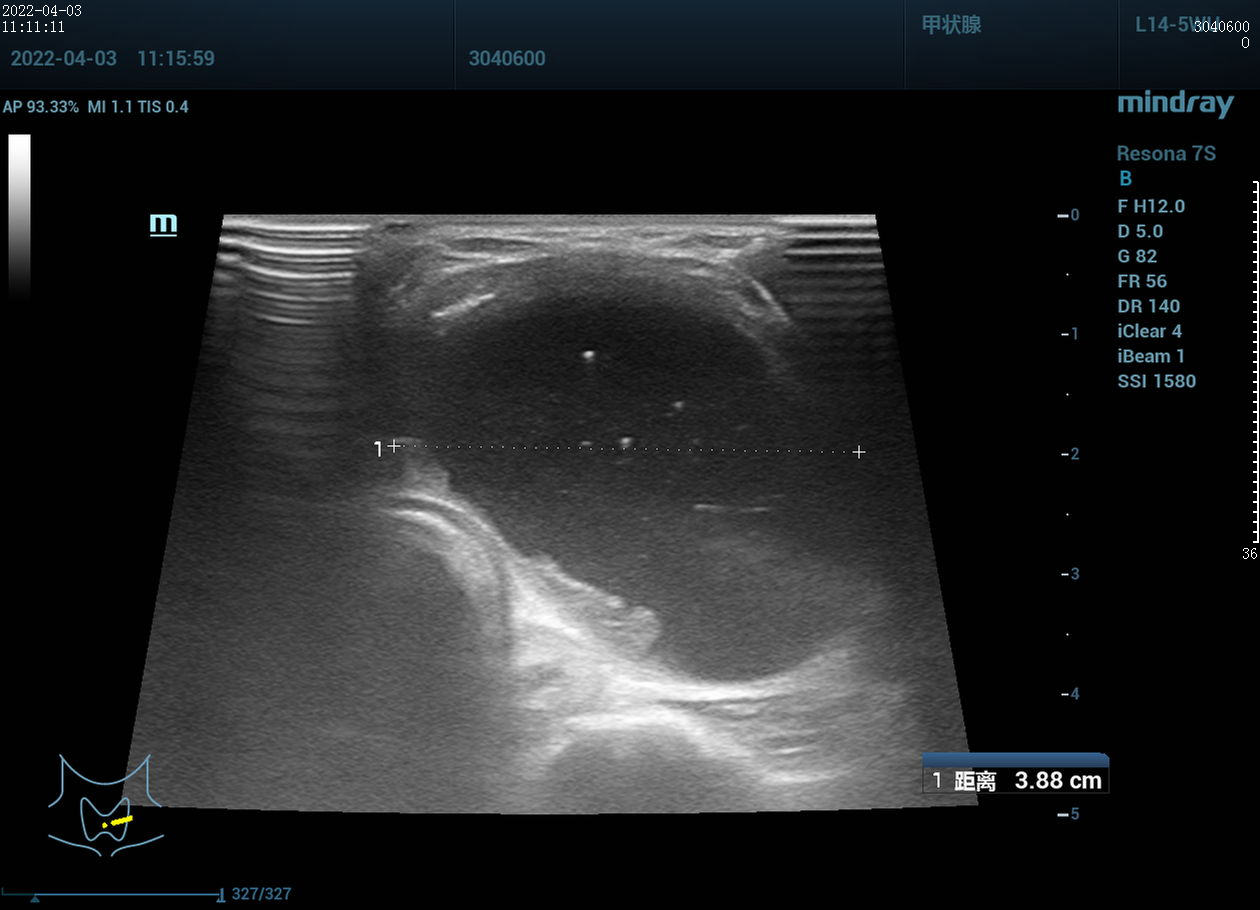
Neck ultrasound for thyroid disease.
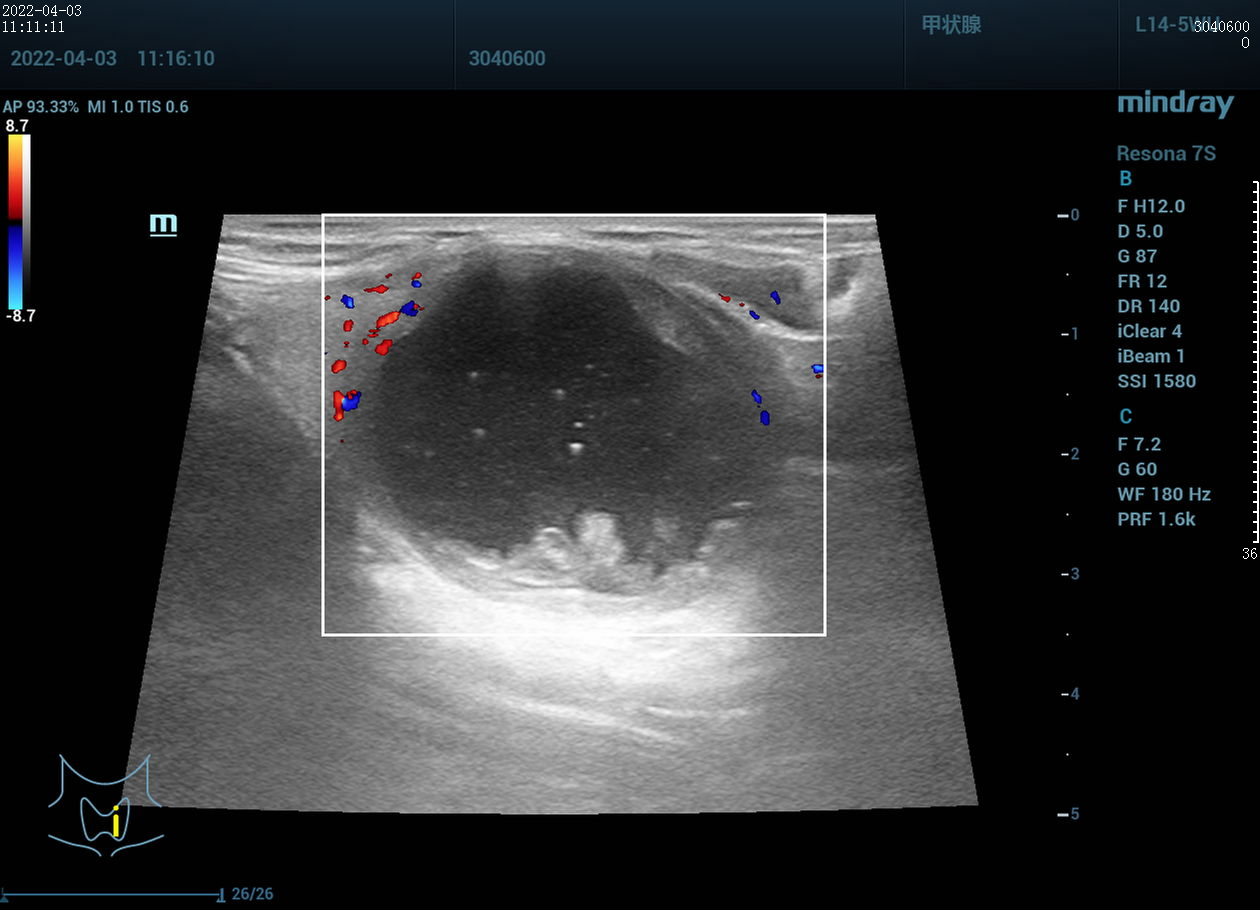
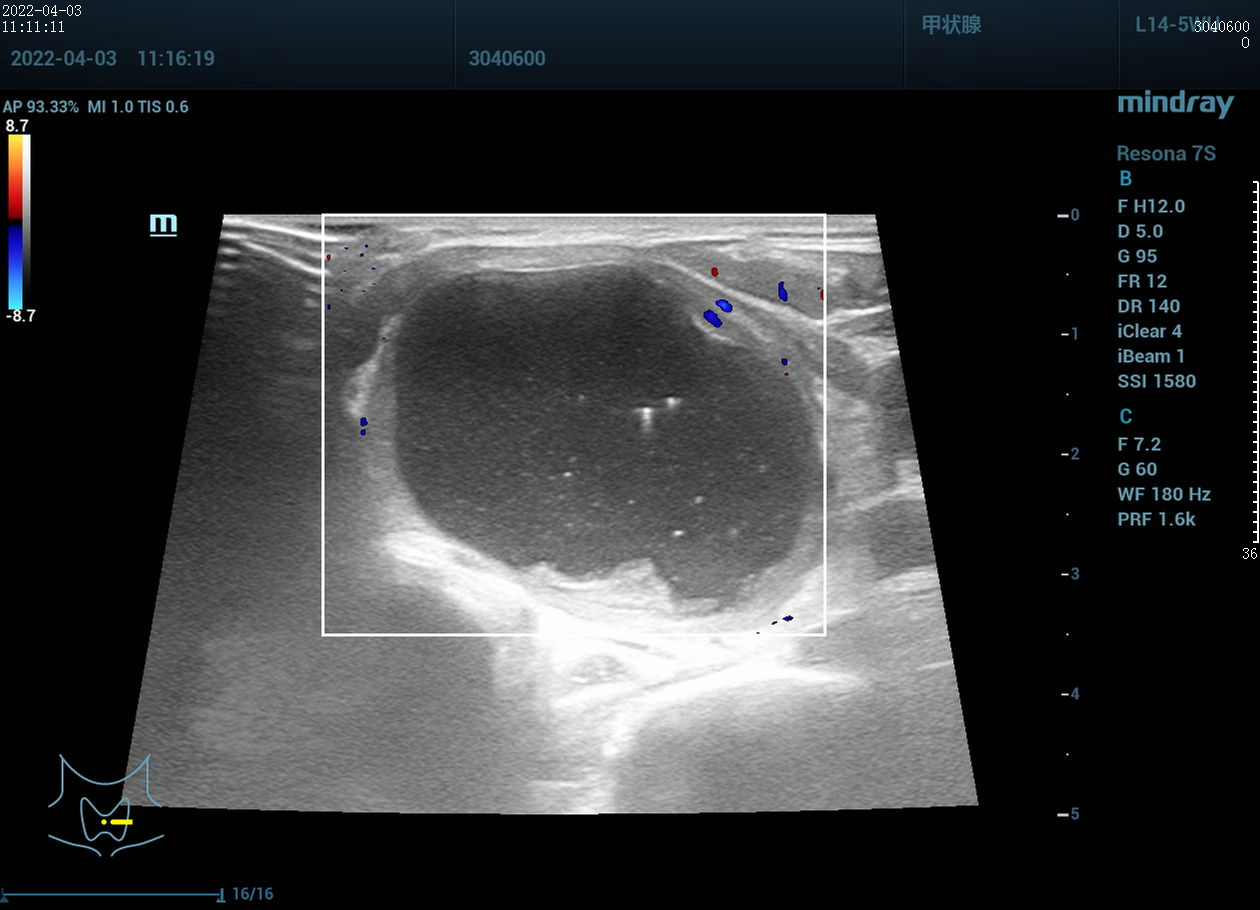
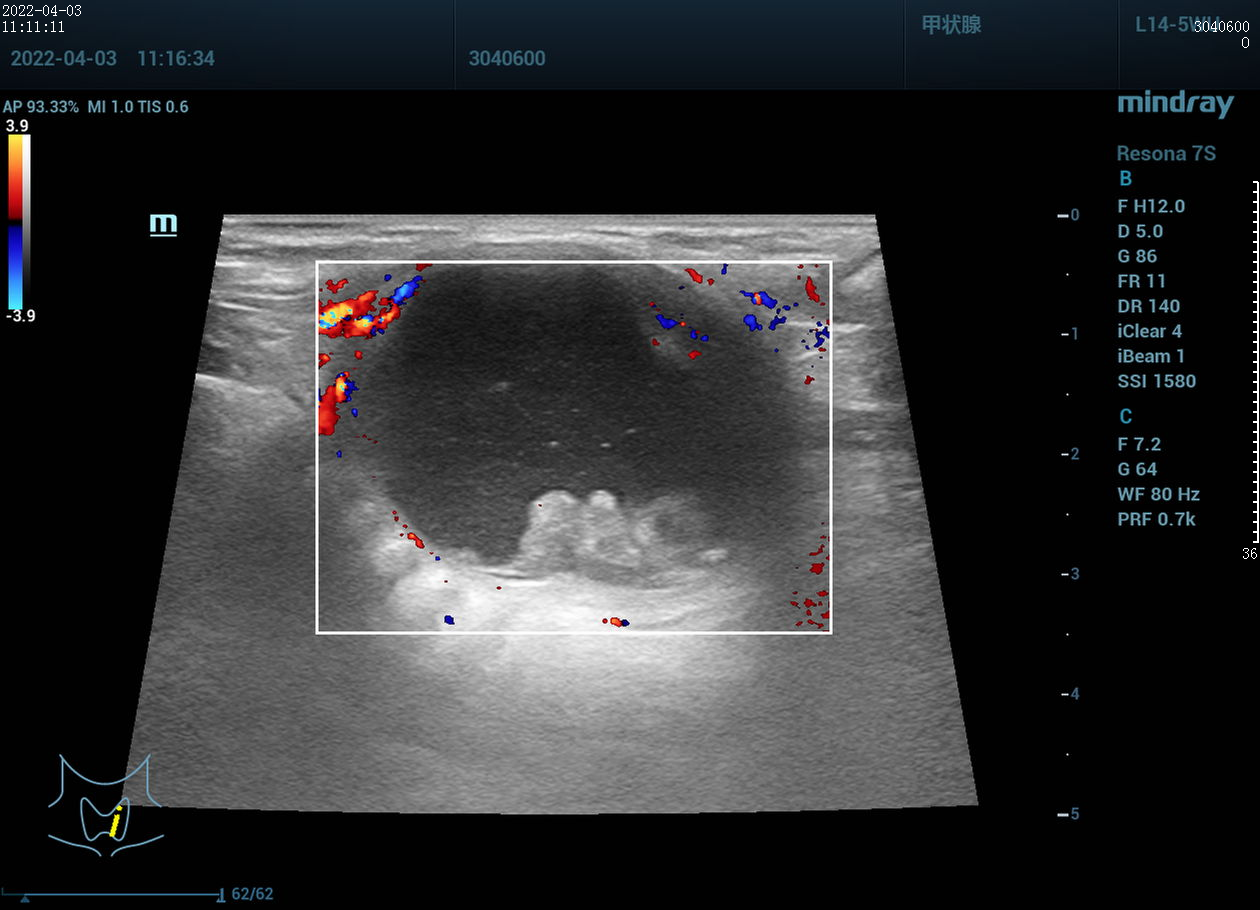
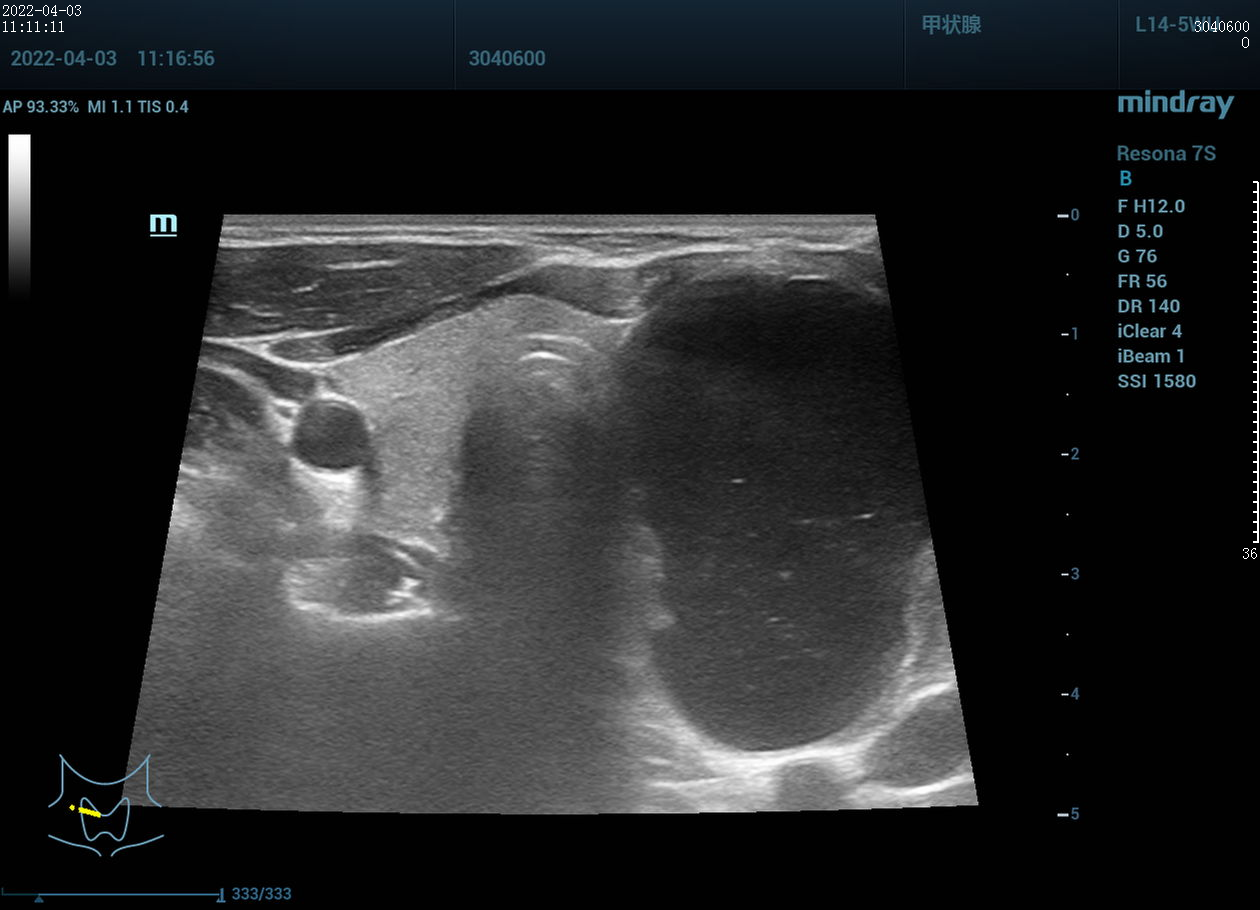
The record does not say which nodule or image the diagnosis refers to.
{"images": [{"image": 1, "mode": "B-mode", "plane": "transverse", "calipers": true}, {"image": 2, "mode": "colour Doppler", "plane": "longitudinal", "calipers": false}, {"image": 3, "mode": "colour Doppler", "plane": "transverse", "calipers": false}, {"image": 4, "mode": "colour Doppler", "plane": "longitudinal", "calipers": false}, {"image": 5, "mode": "B-mode", "plane": "transverse", "calipers": false}], "surgical_pathology": "benign"}